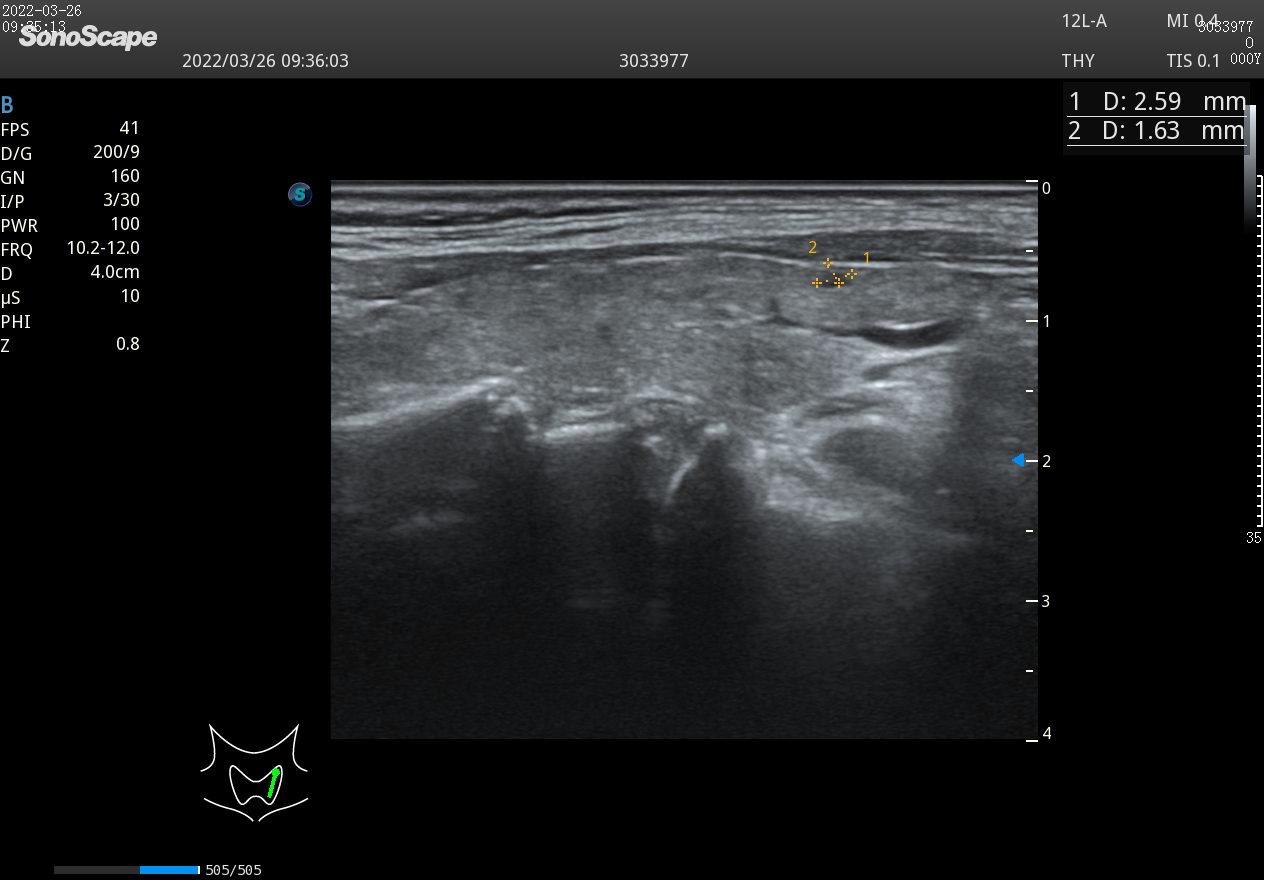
Neck ultrasound for thyroid disease.
Image 1: Grey-scale, with calipers.
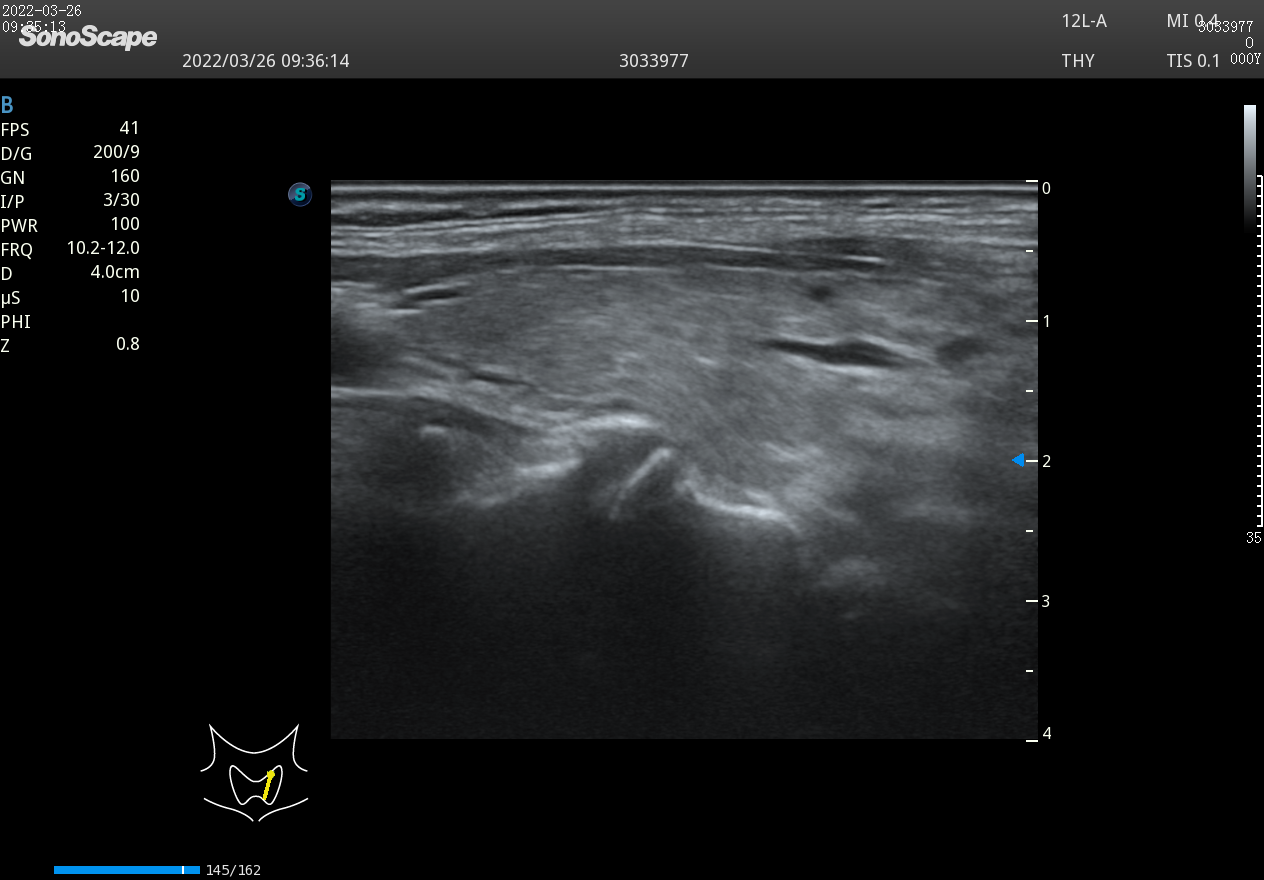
Image 2: Grey-scale, longitudinal.
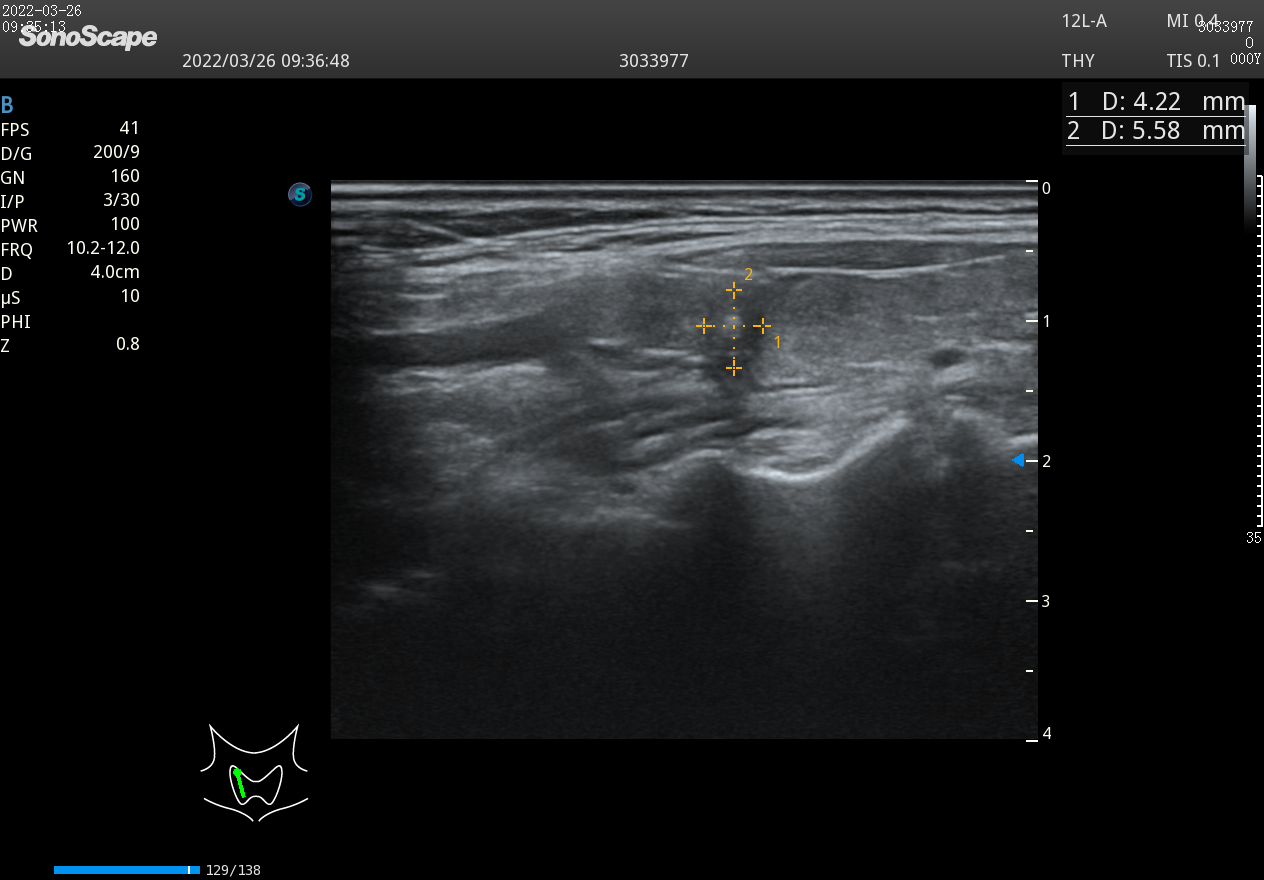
Image 3: Grey-scale, longitudinal, with calipers.
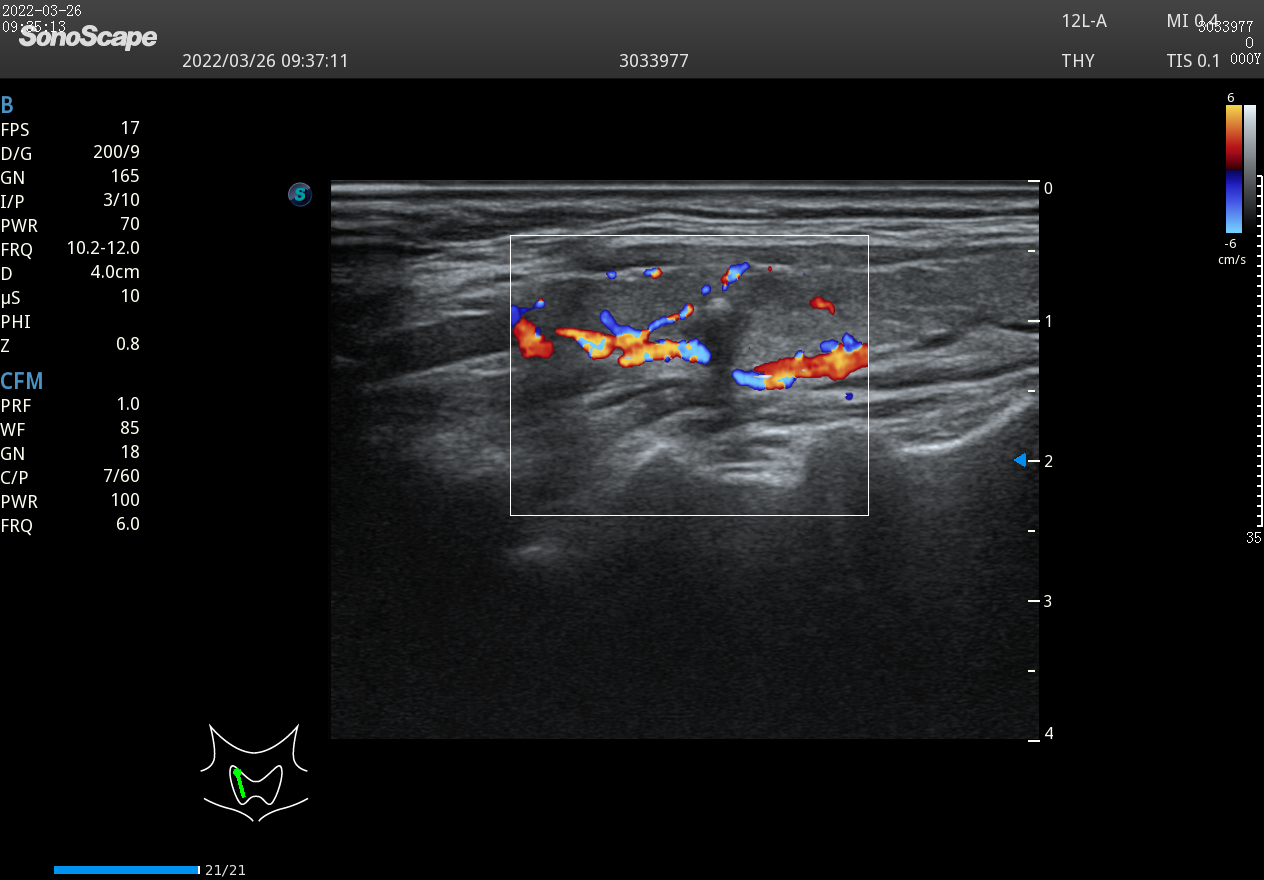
Image 4: Colour Doppler, longitudinal.
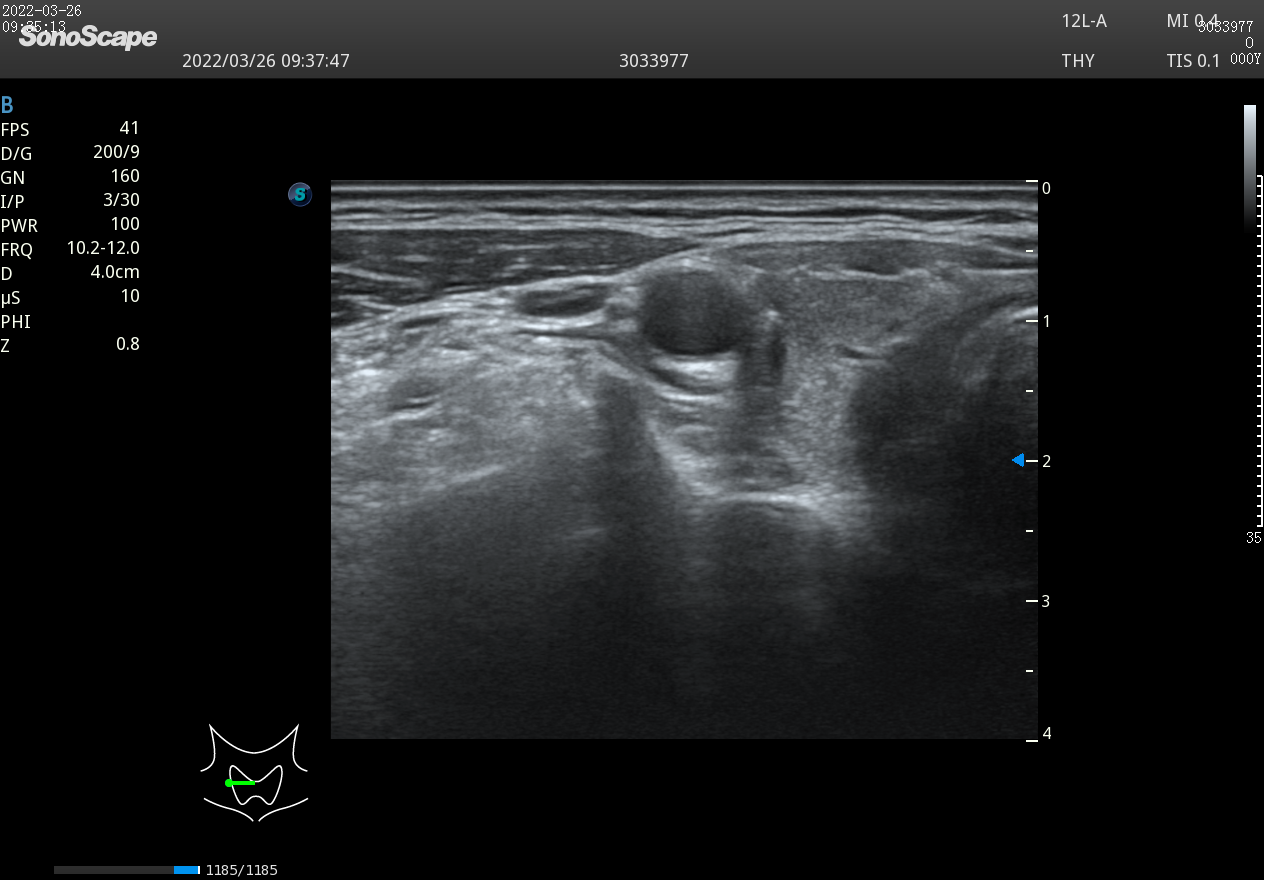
Image 5: Grey-scale, transverse.
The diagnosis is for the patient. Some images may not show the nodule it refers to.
Postoperative pathology: malignant.